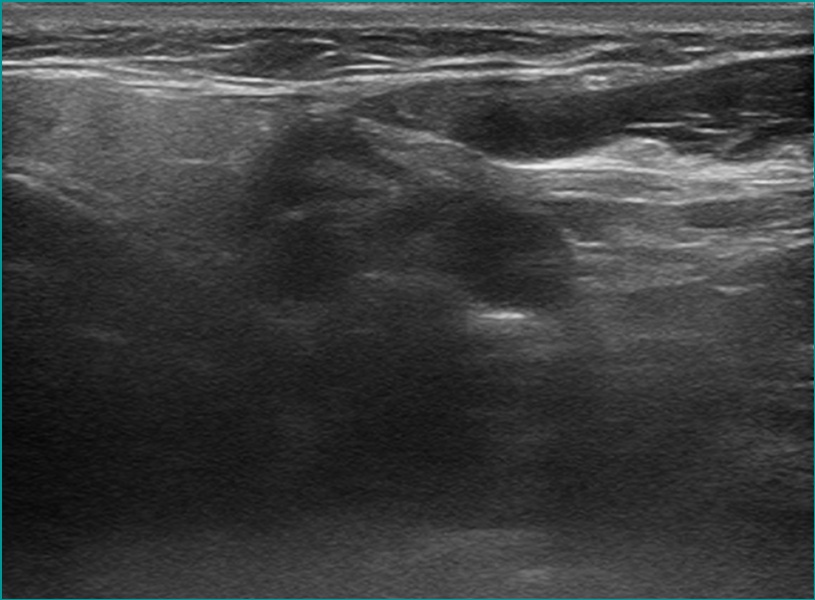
Neck ultrasound for thyroid disease.
Image 1: B-mode.
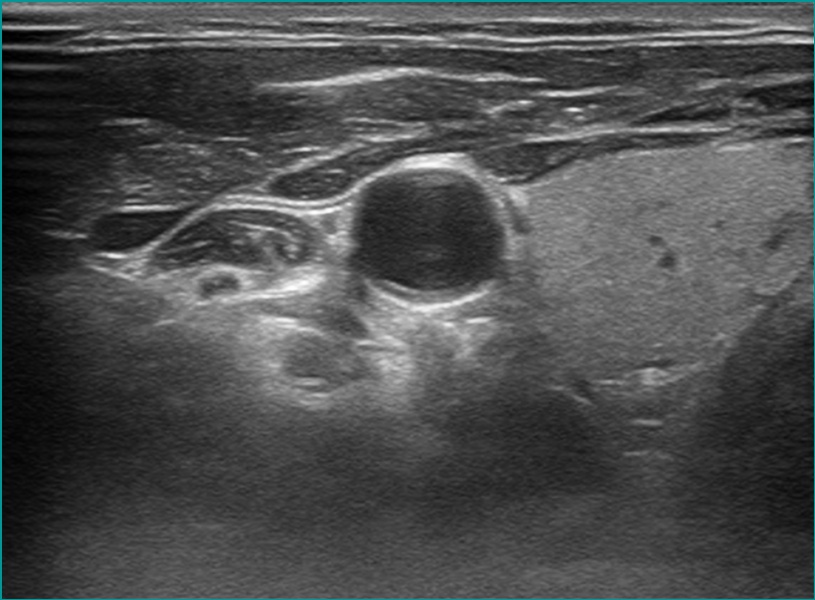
Image 2: B-mode, transverse.
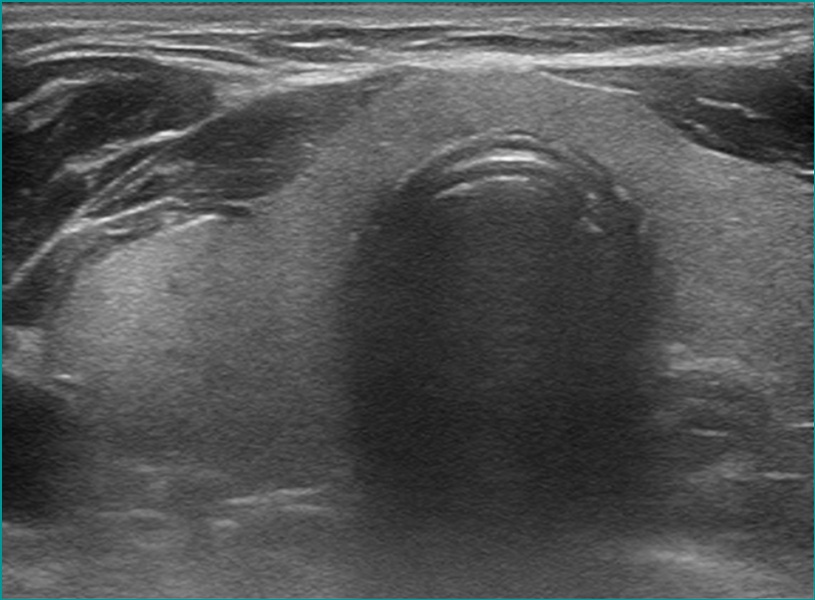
Image 3: B-mode, transverse.
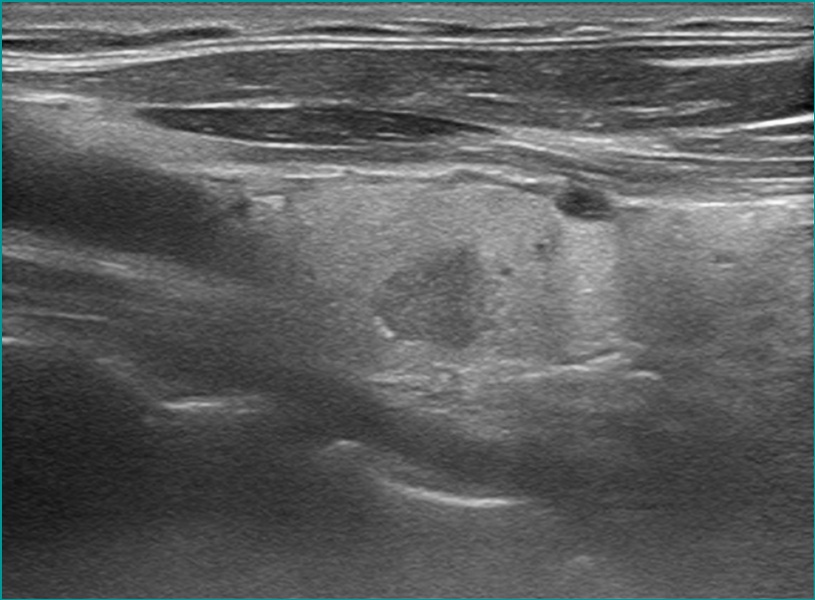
Image 4: B-mode.
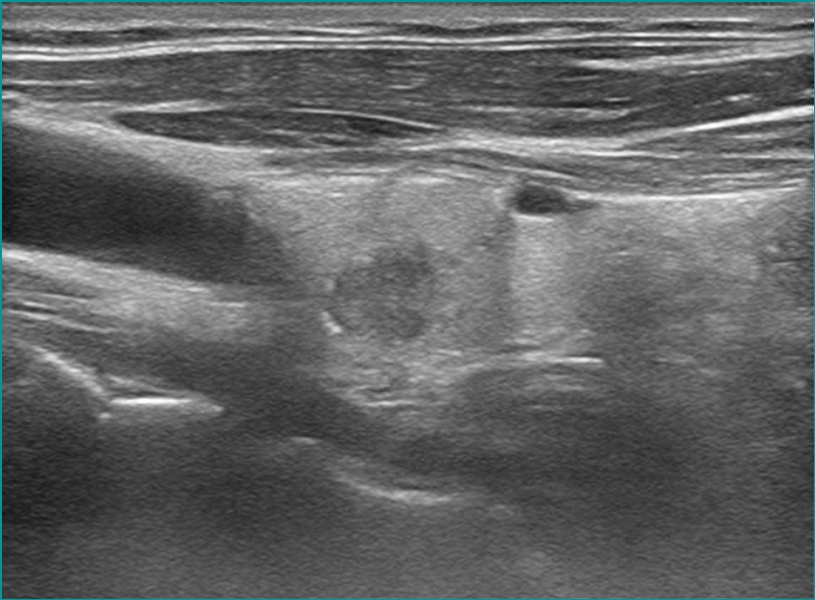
Image 5: B-mode.
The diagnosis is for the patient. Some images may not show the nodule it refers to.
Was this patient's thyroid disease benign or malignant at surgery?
Malignant.